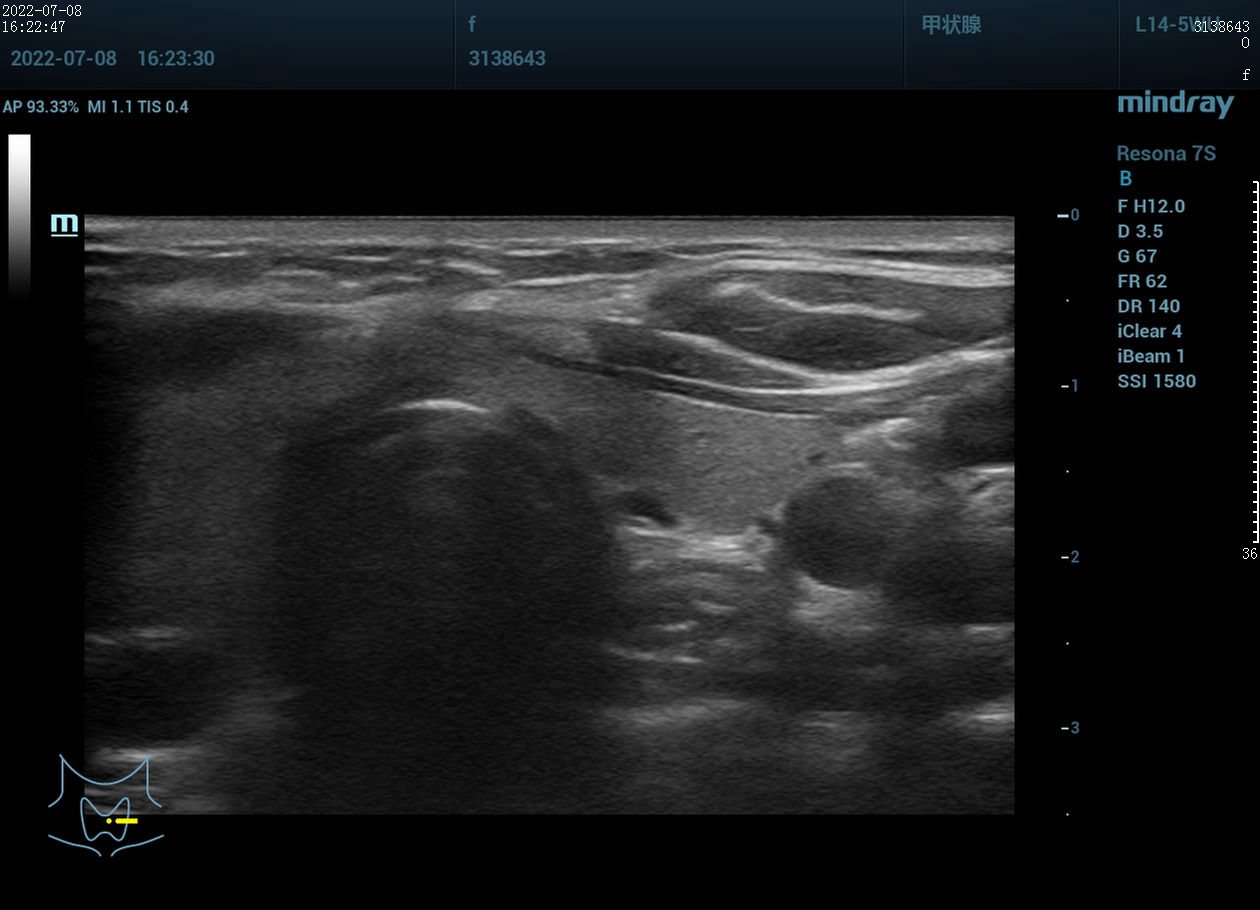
Neck ultrasound for thyroid disease.
Image 1: Grey-scale, transverse.
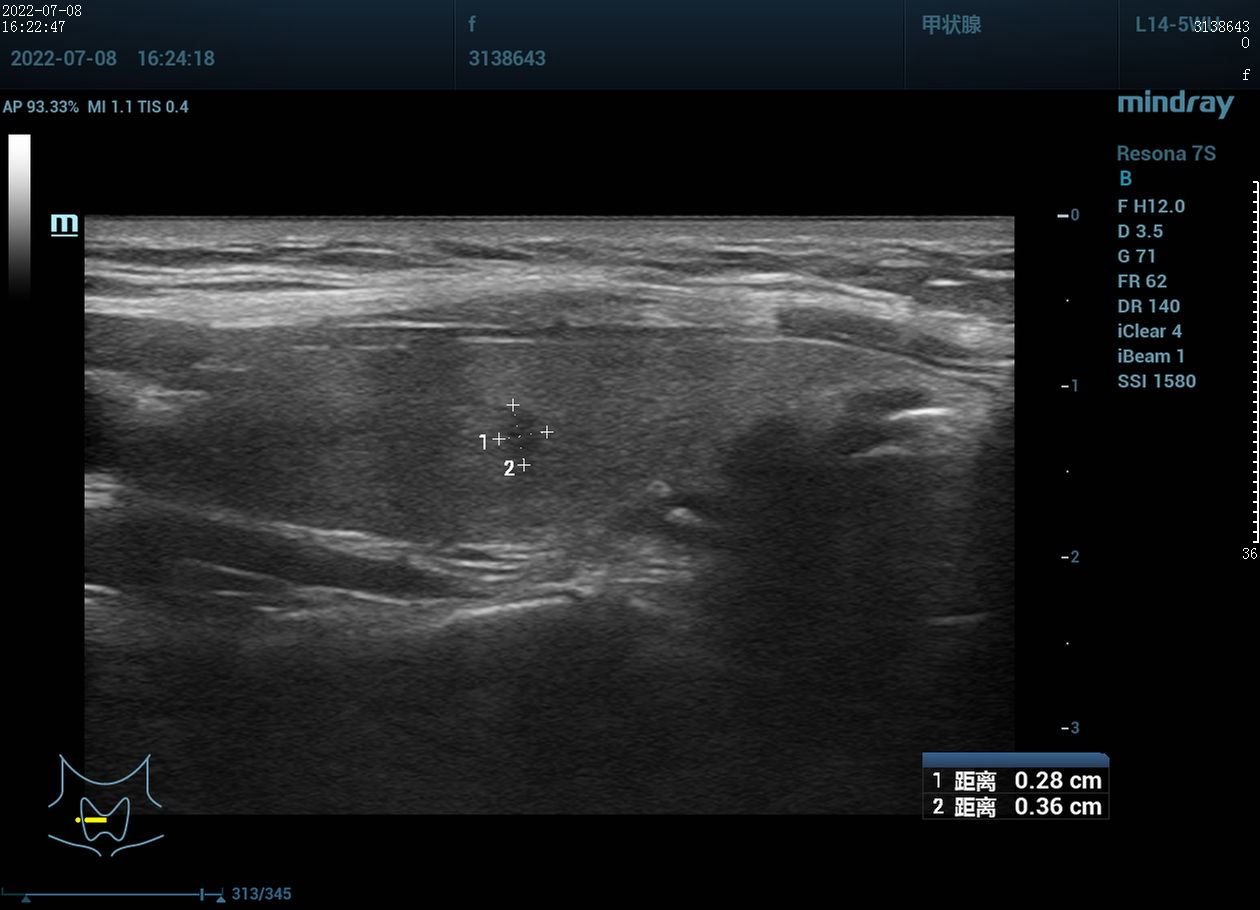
Image 2: Grey-scale, with calipers.
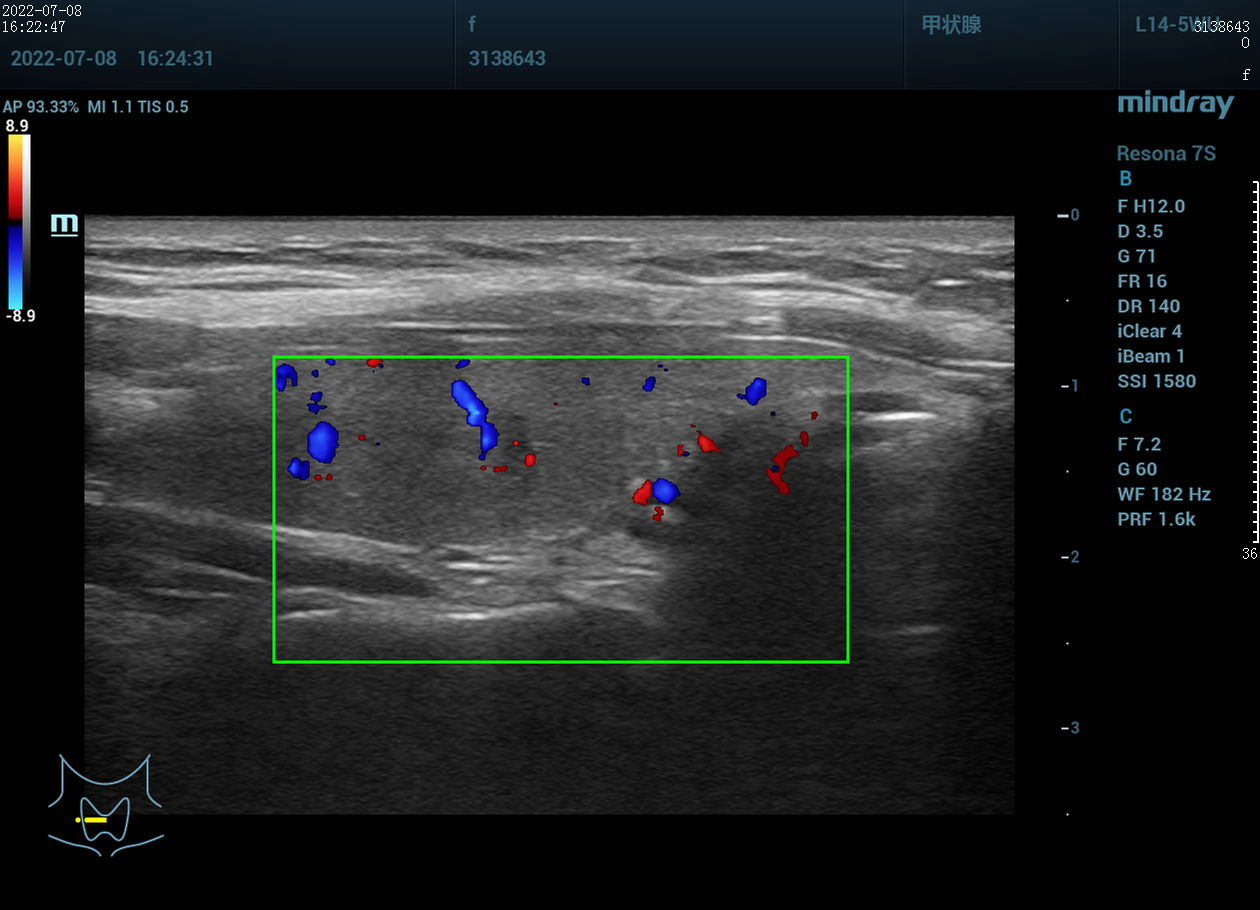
Image 3: Colour flow Doppler.
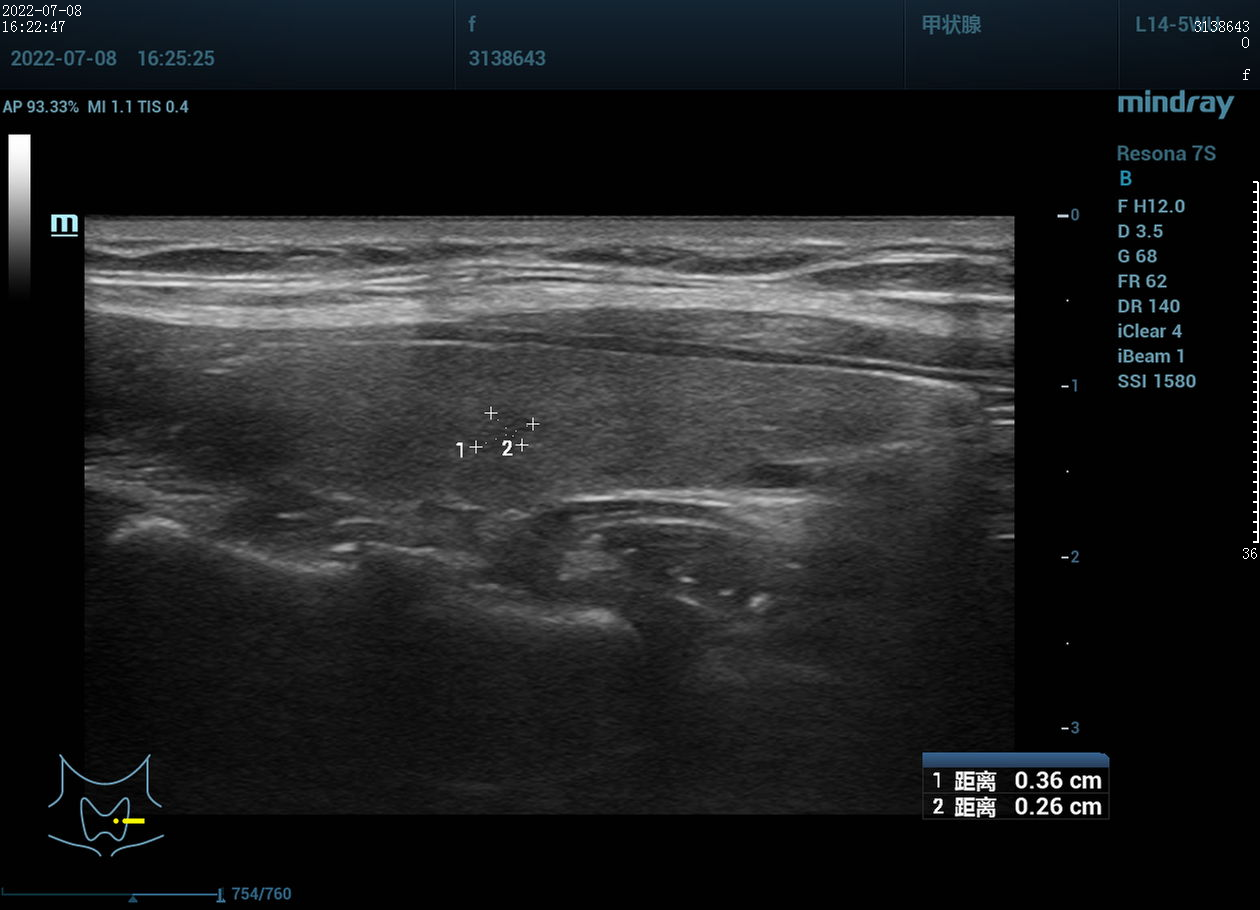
Image 4: Grey-scale, with calipers.
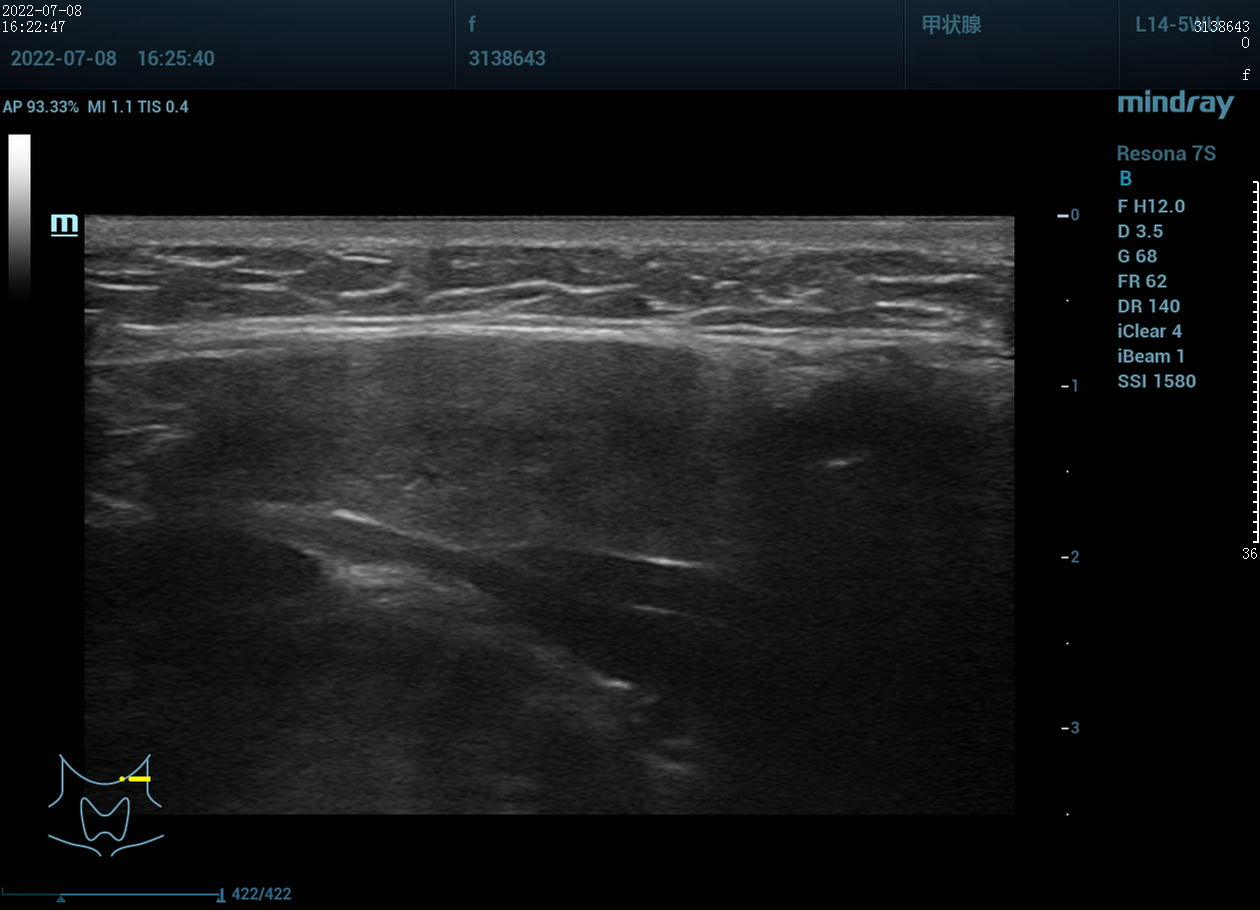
Image 5: Grey-scale.
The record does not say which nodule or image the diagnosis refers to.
Postoperative pathology: malignant.